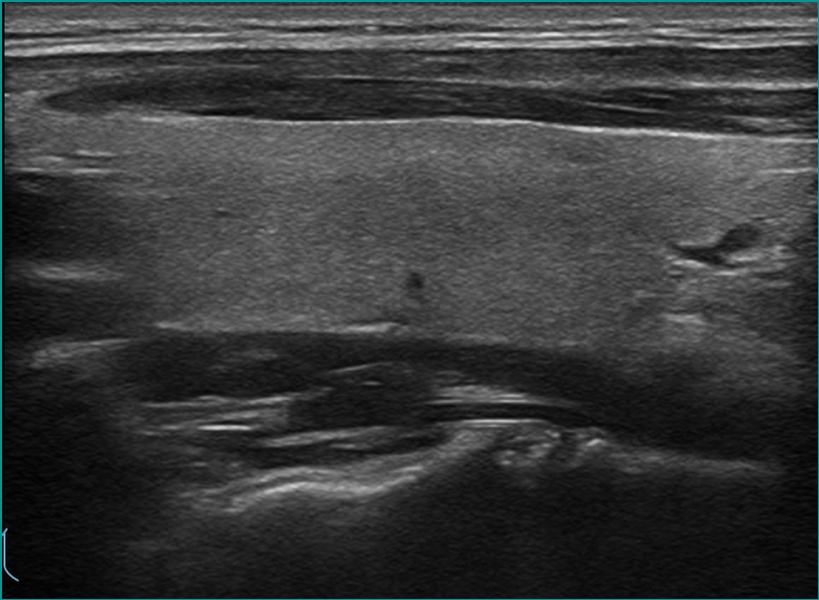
Thyroid and neck sonography.
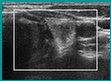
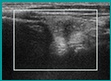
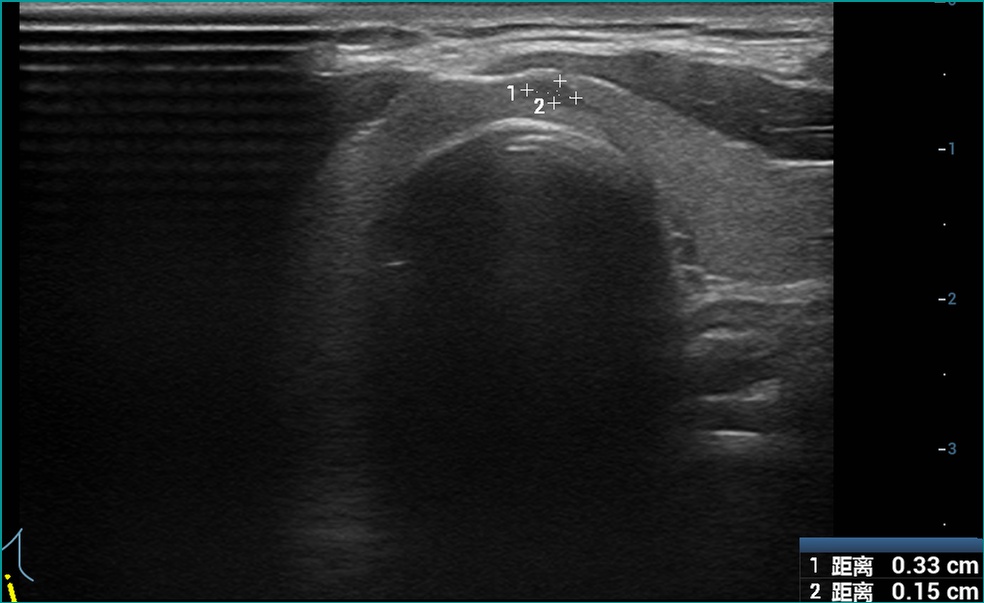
Grey-scale: images 1 and 4. Doppler mode: images 2 and 3. Transverse: image 4. Longitudinal: image 1. Calipers on image 4.
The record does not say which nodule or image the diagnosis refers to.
Final histological diagnosis after thyroidectomy: malignant.